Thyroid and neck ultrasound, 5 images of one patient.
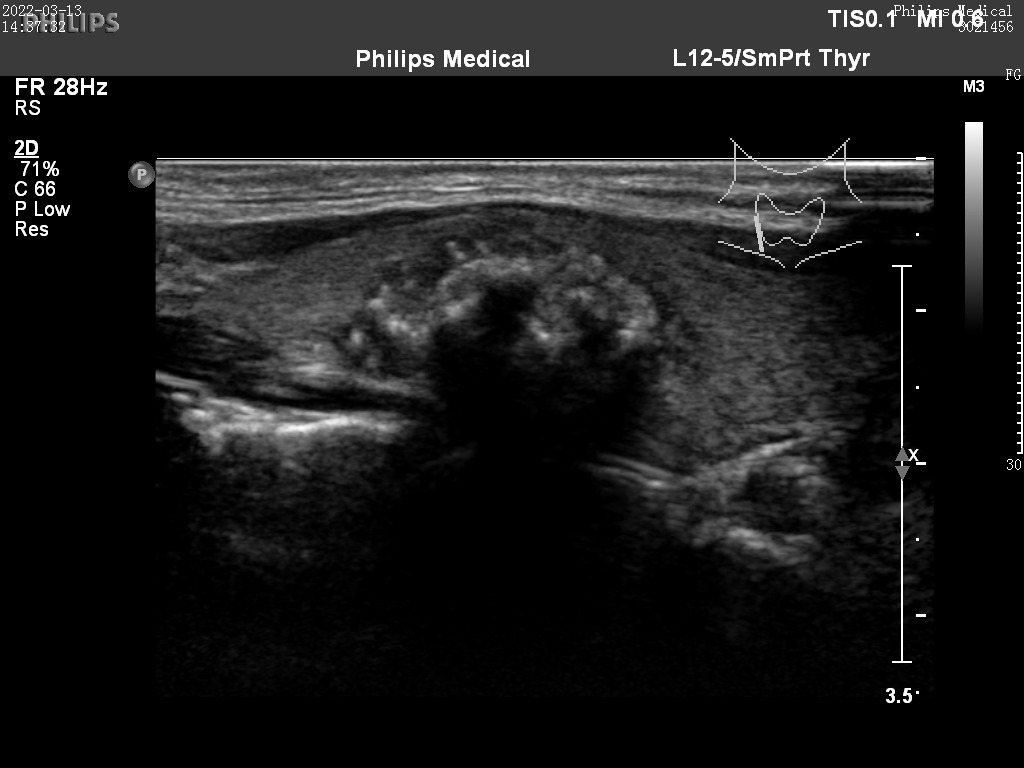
Image 1: Grey-scale.
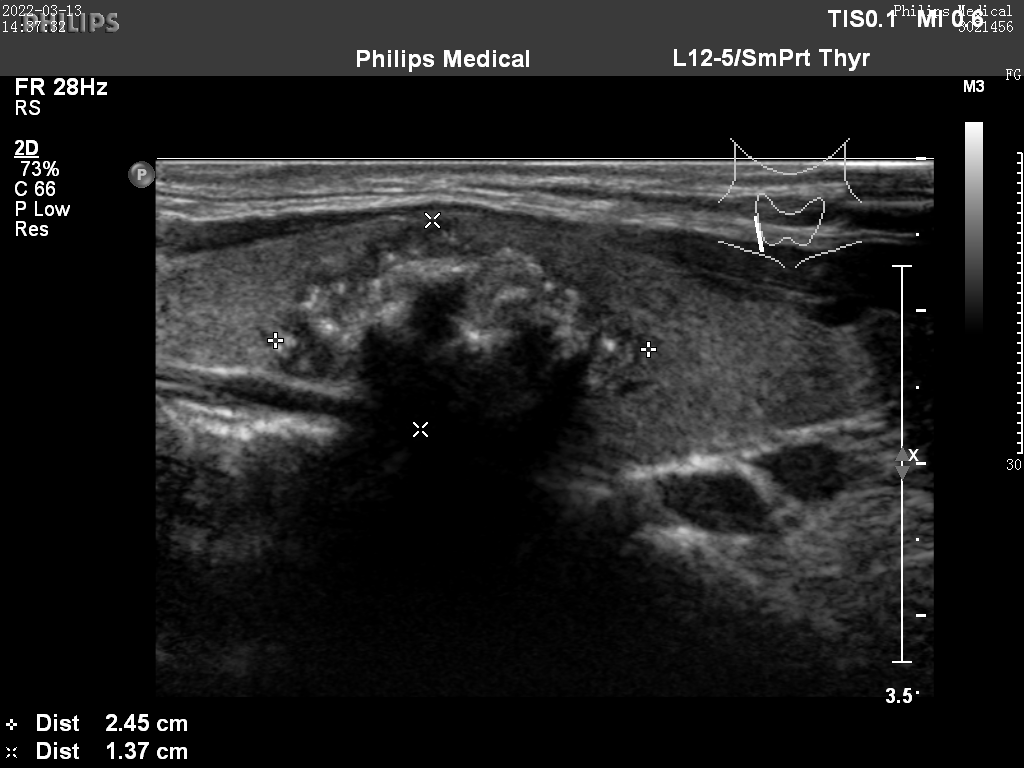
Image 2: Grey-scale, longitudinal, calipers placed.
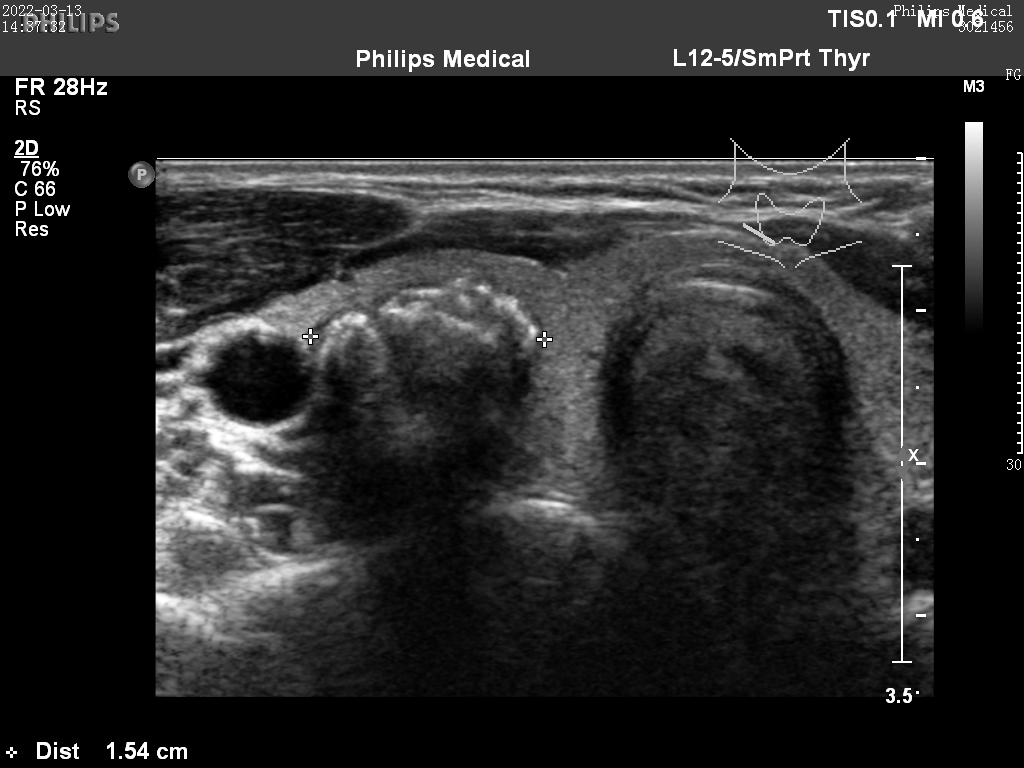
Image 3: Grey-scale, transverse, calipers placed.
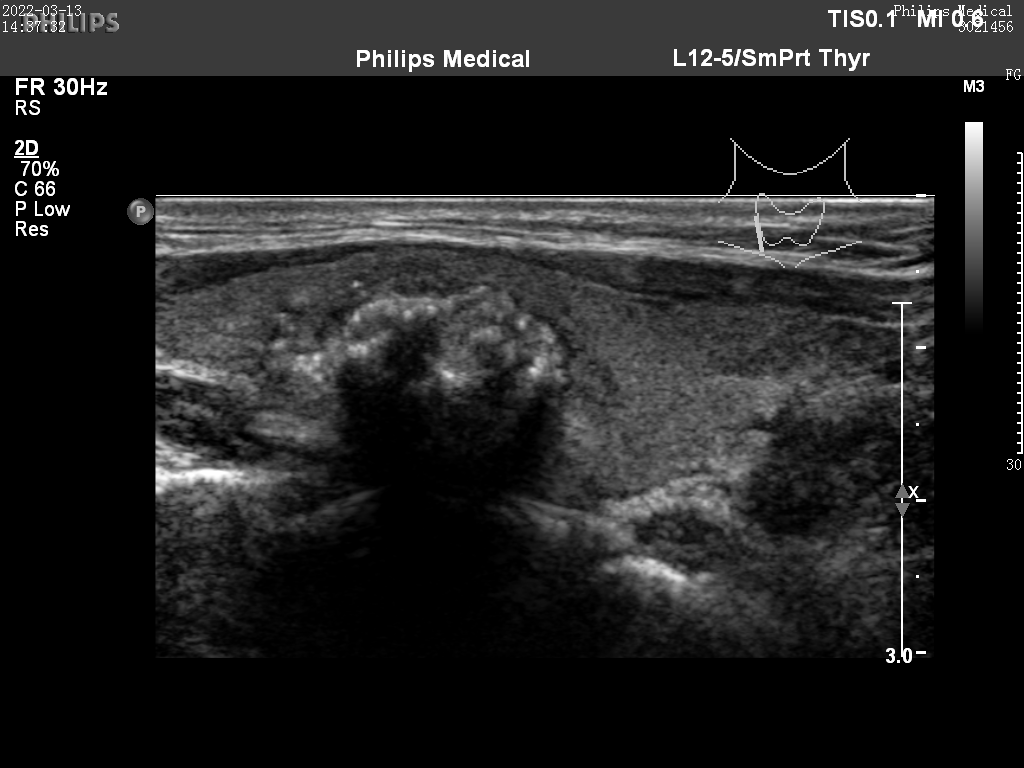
Image 4: Grey-scale, longitudinal.
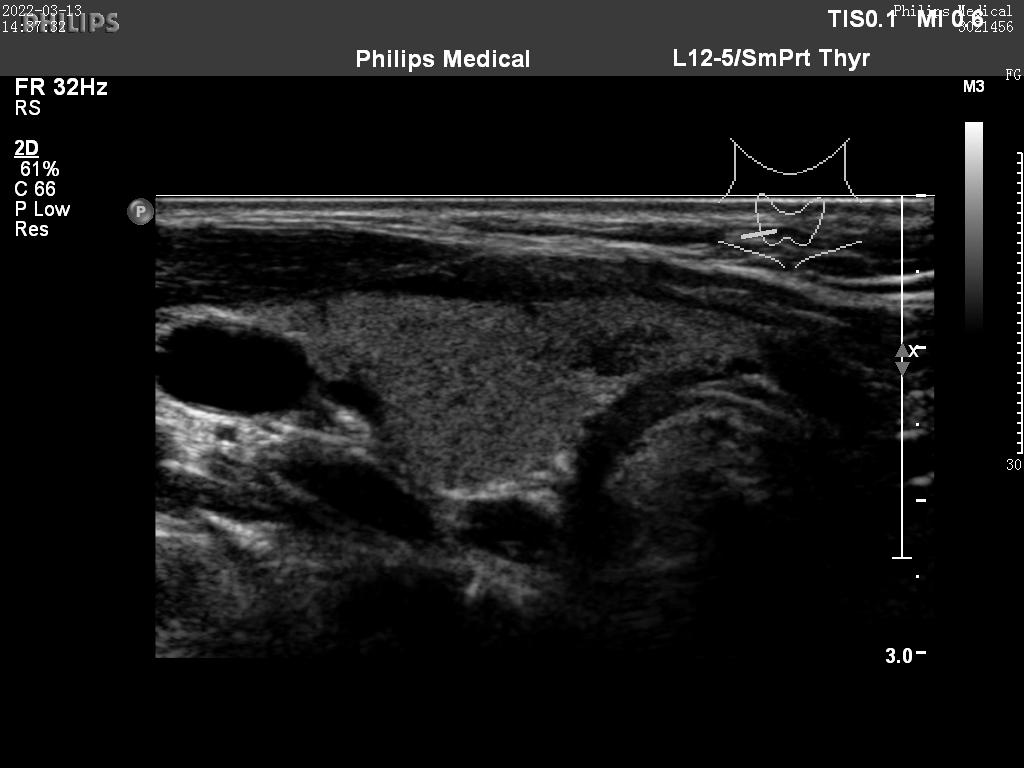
Image 5: Grey-scale, transverse.
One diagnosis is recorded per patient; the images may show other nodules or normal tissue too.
Surgical histology: malignant.